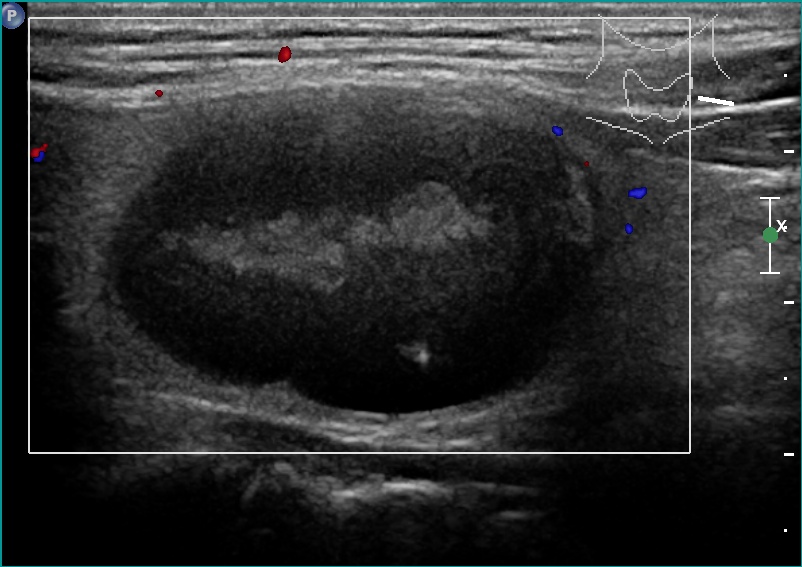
Ultrasound of the thyroid and neck.
Image 1: Doppler.
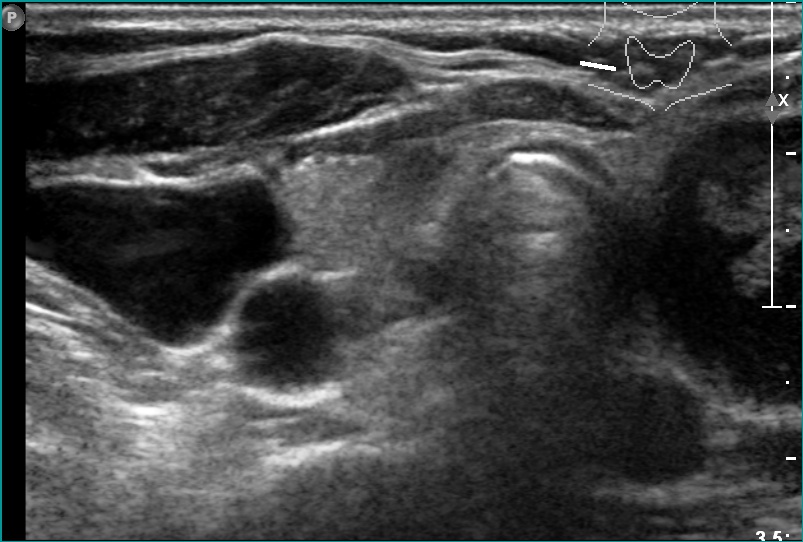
Image 2: B-mode, transverse.
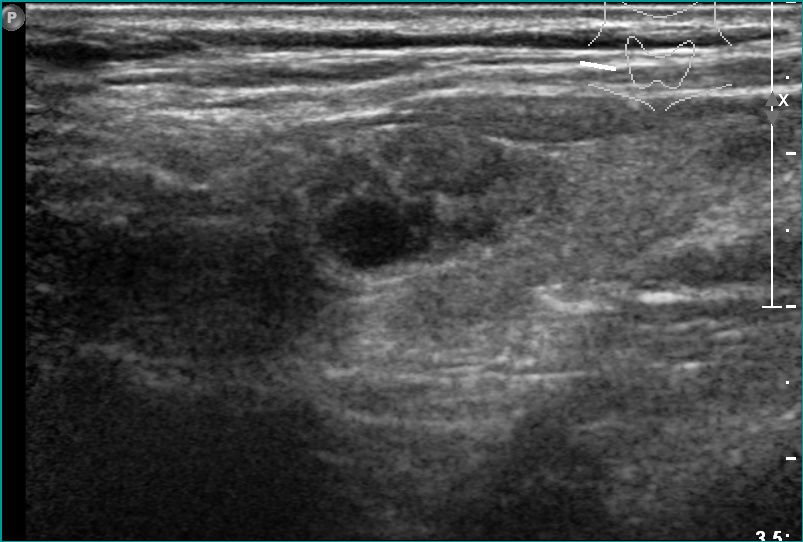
Image 3: B-mode.
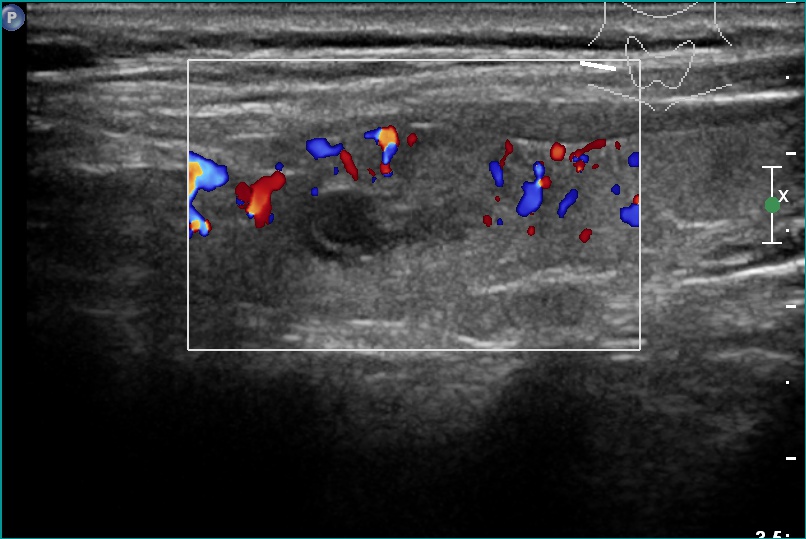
Image 4: Colour flow Doppler.
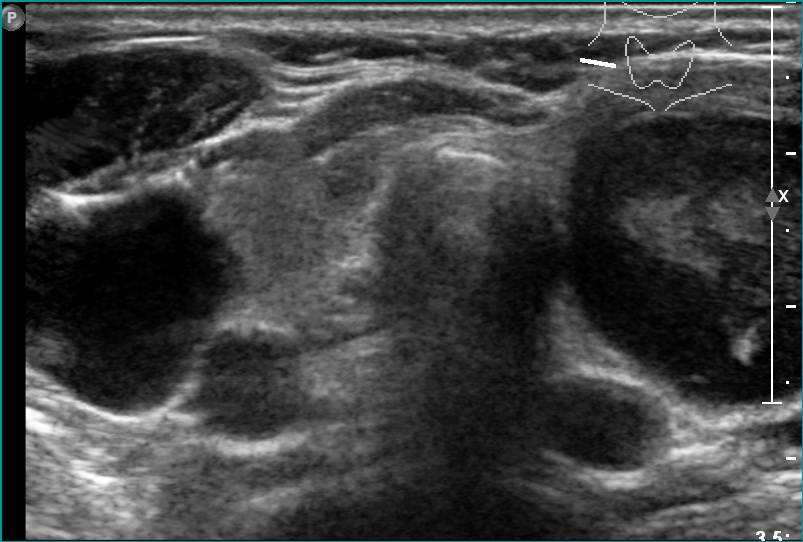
Image 5: B-mode, transverse.
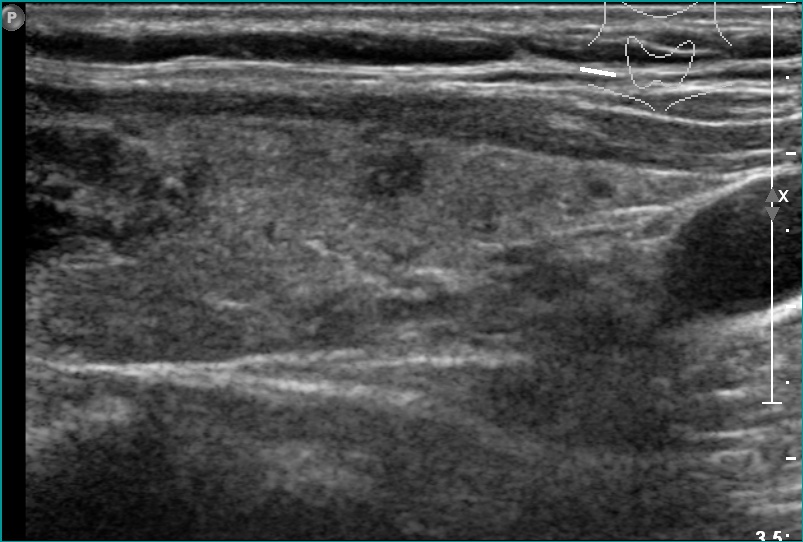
Image 6: B-mode.
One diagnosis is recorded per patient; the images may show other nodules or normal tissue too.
Final histological diagnosis after thyroidectomy: benign.